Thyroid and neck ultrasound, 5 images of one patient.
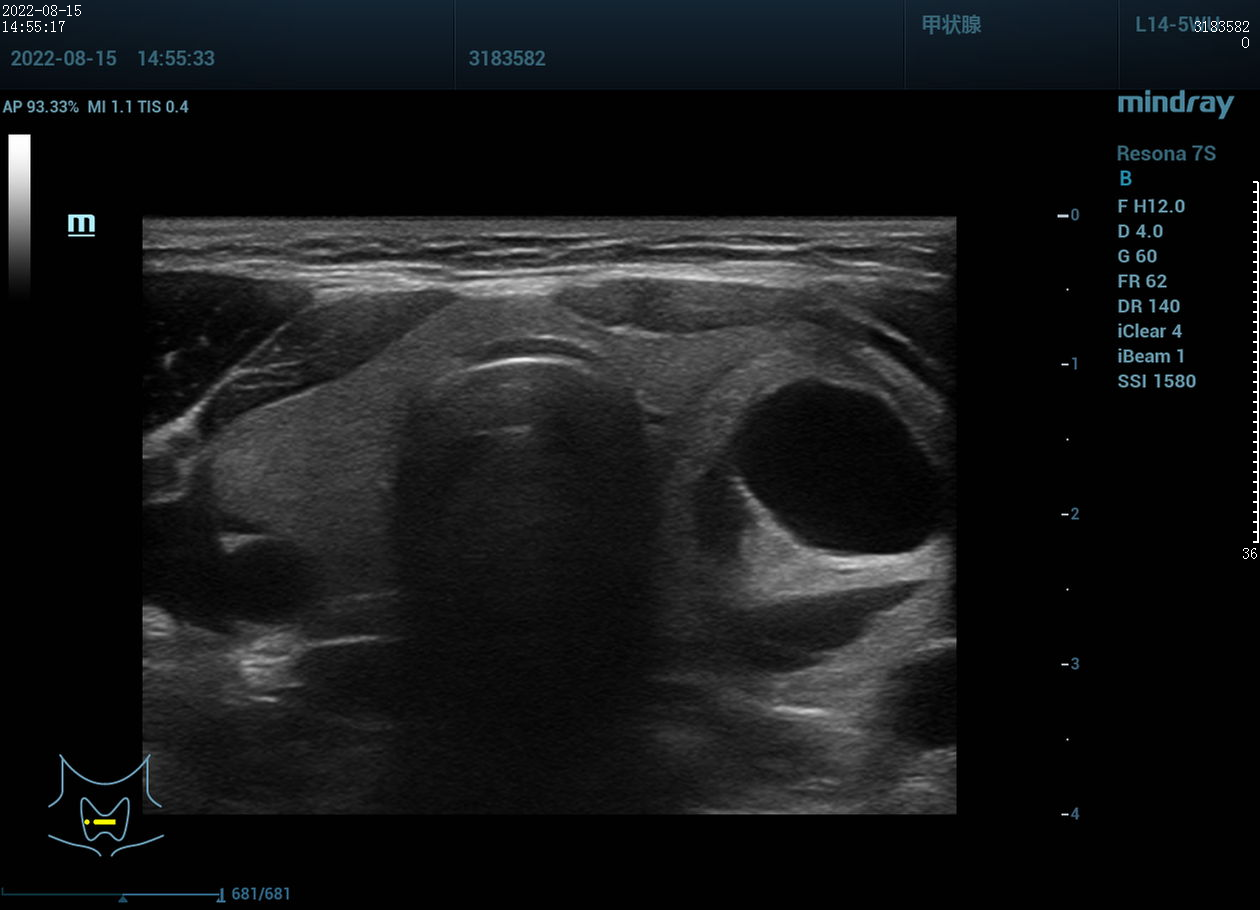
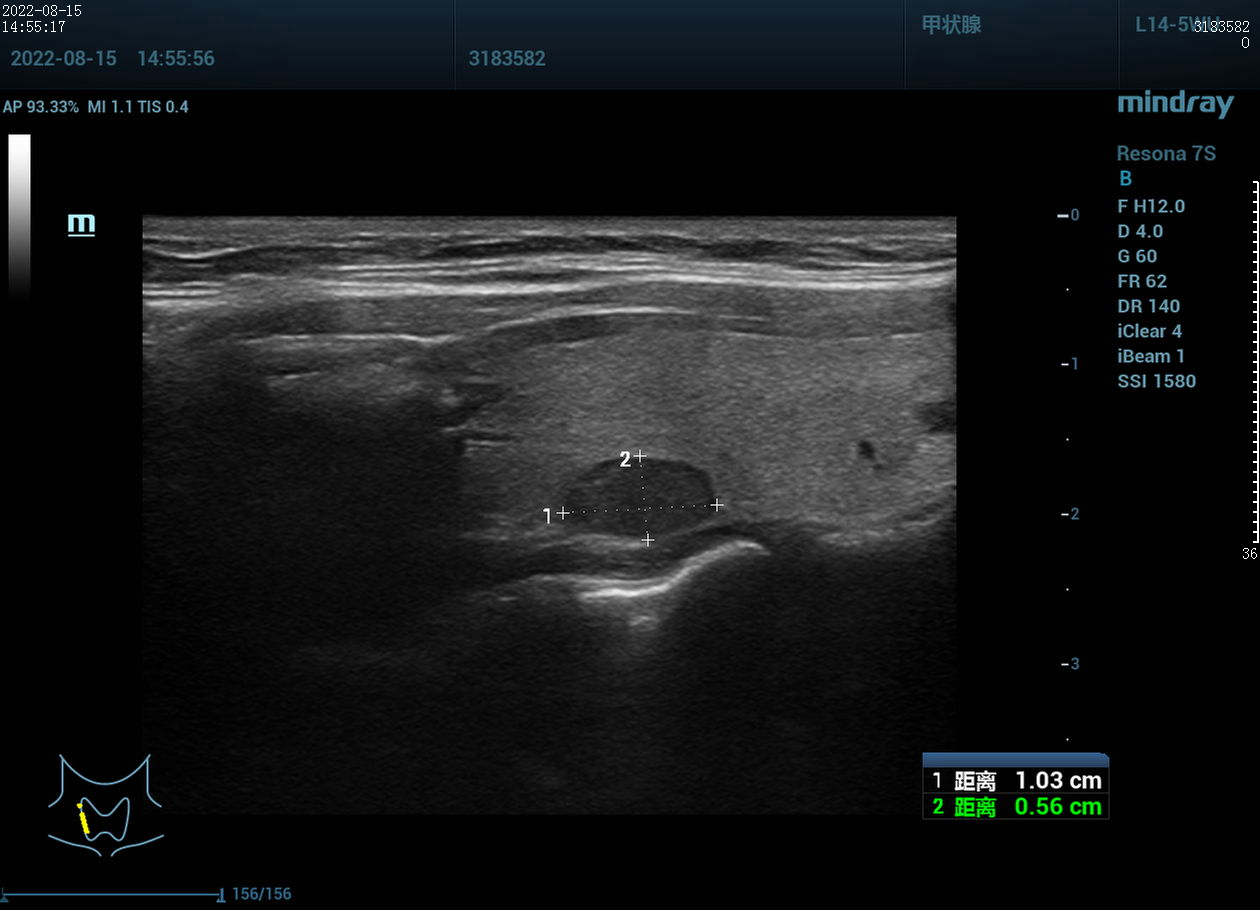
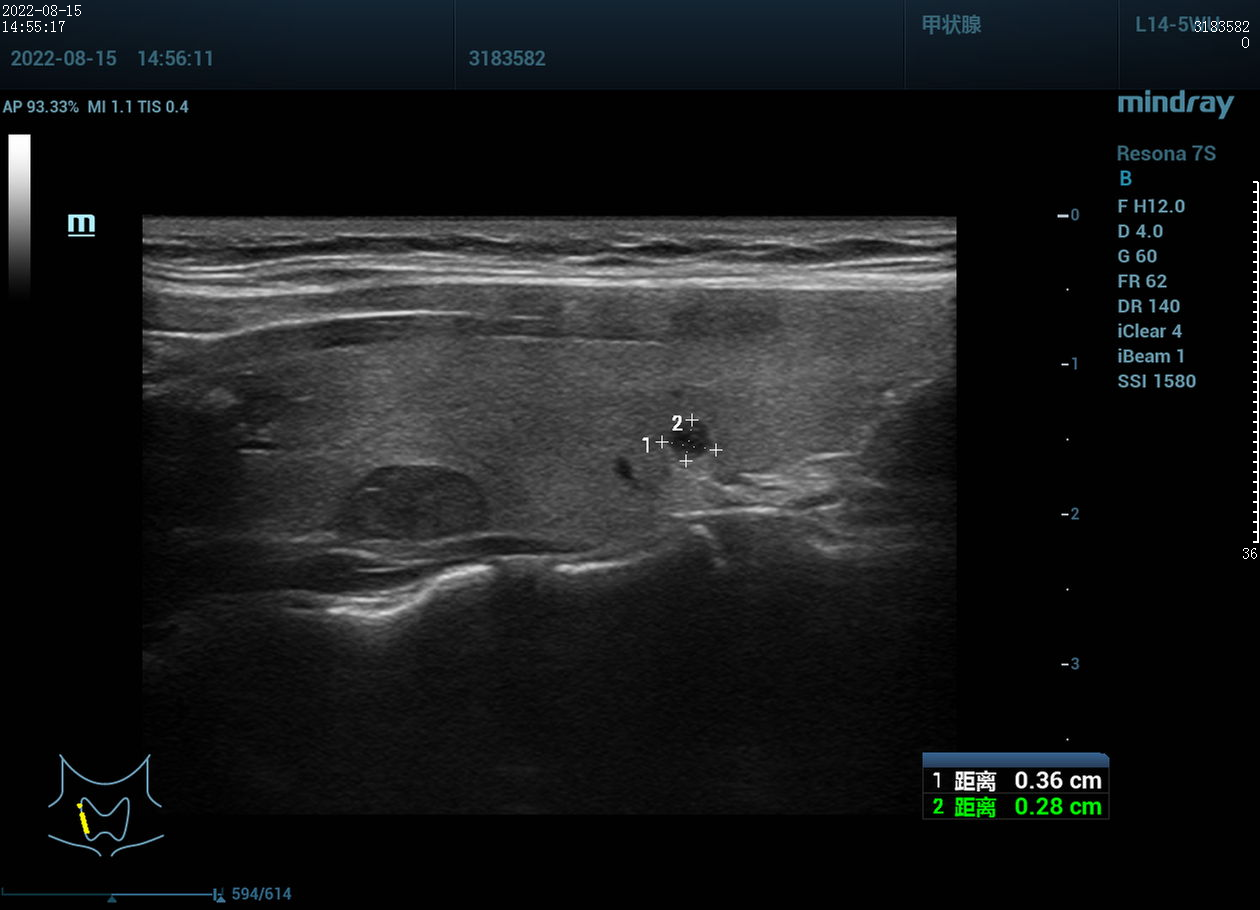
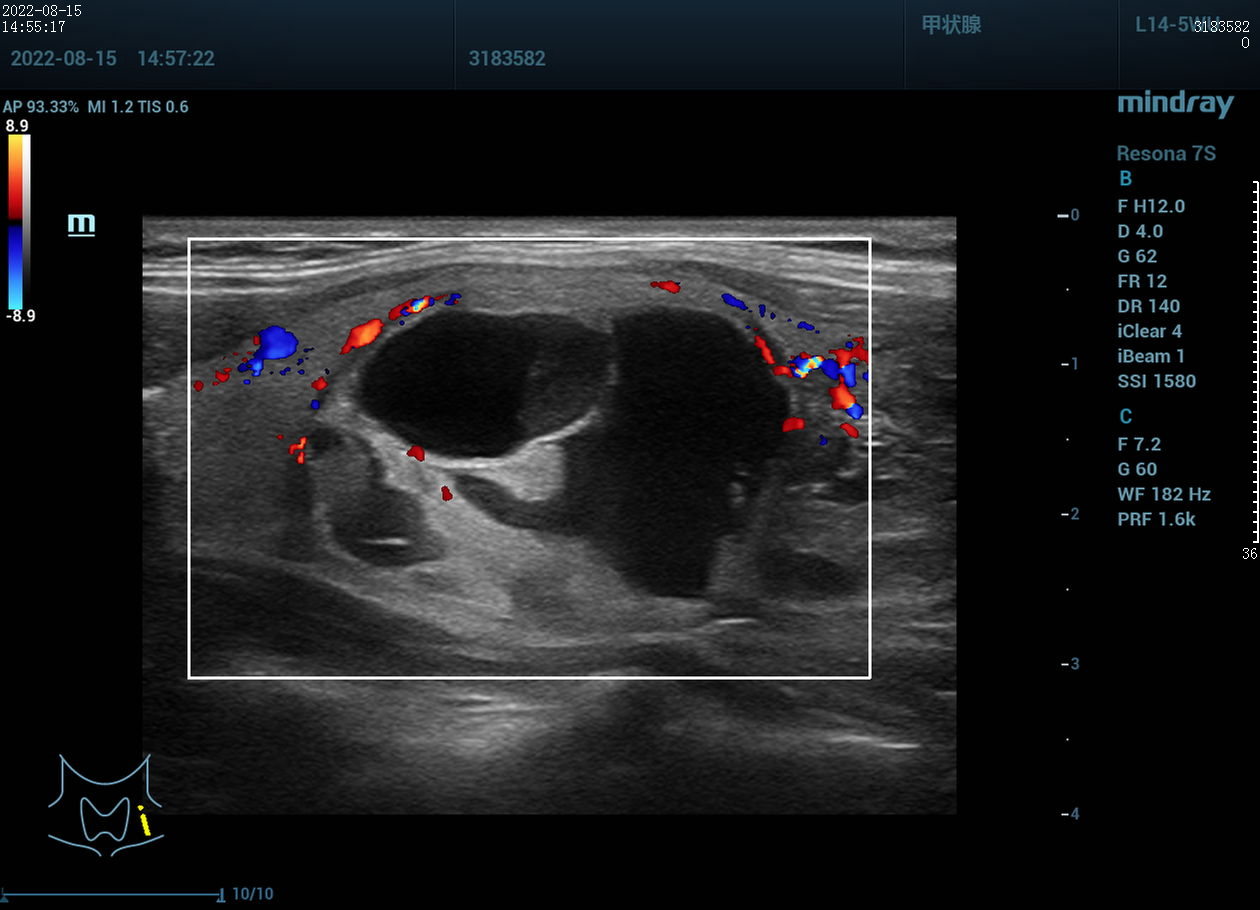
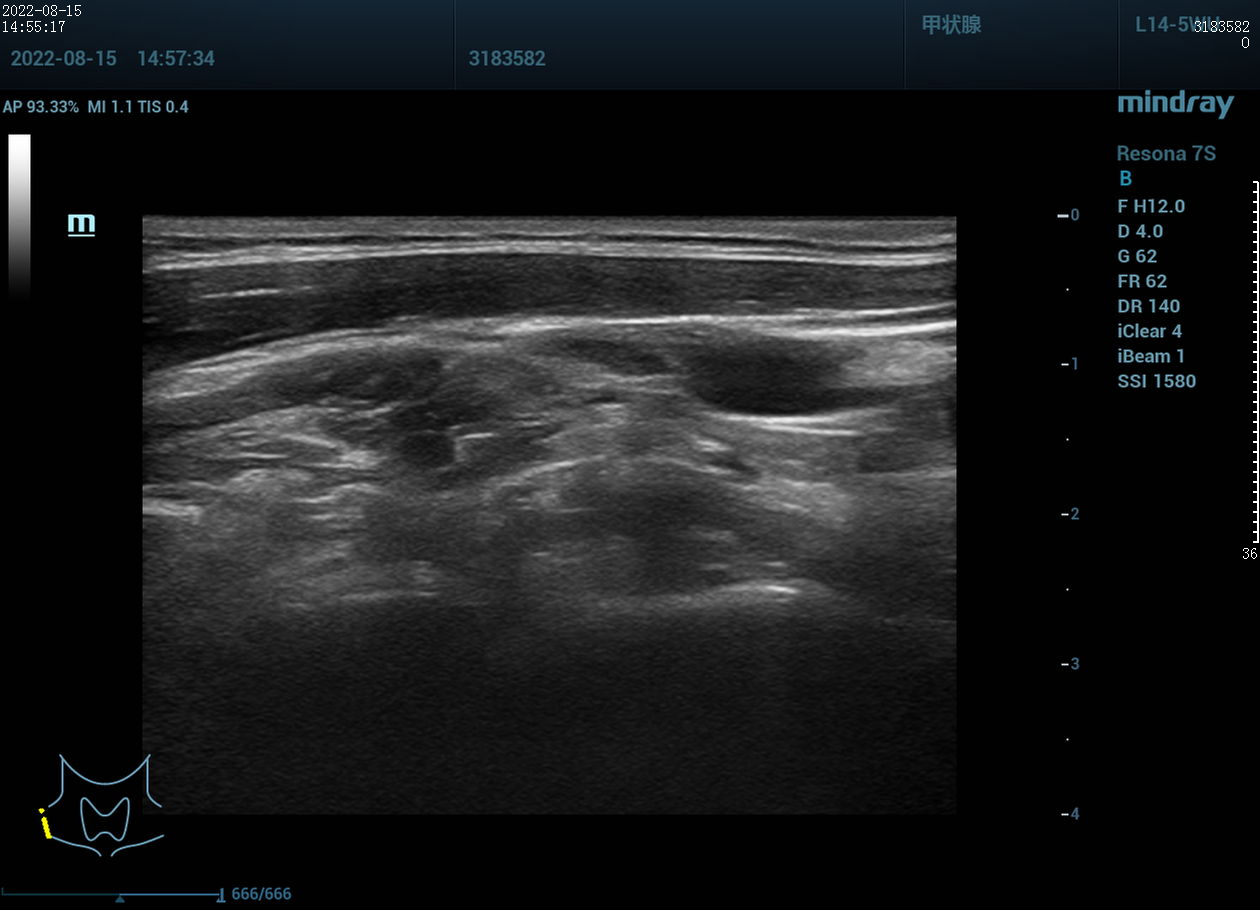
Grey-scale: images 1, 2, 3 and 5. Colour Doppler: image 4. Transverse: image 1. Longitudinal: images 2 and 3. Calipers on images 2 and 3.
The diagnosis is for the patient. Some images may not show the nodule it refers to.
Surgical histology: benign.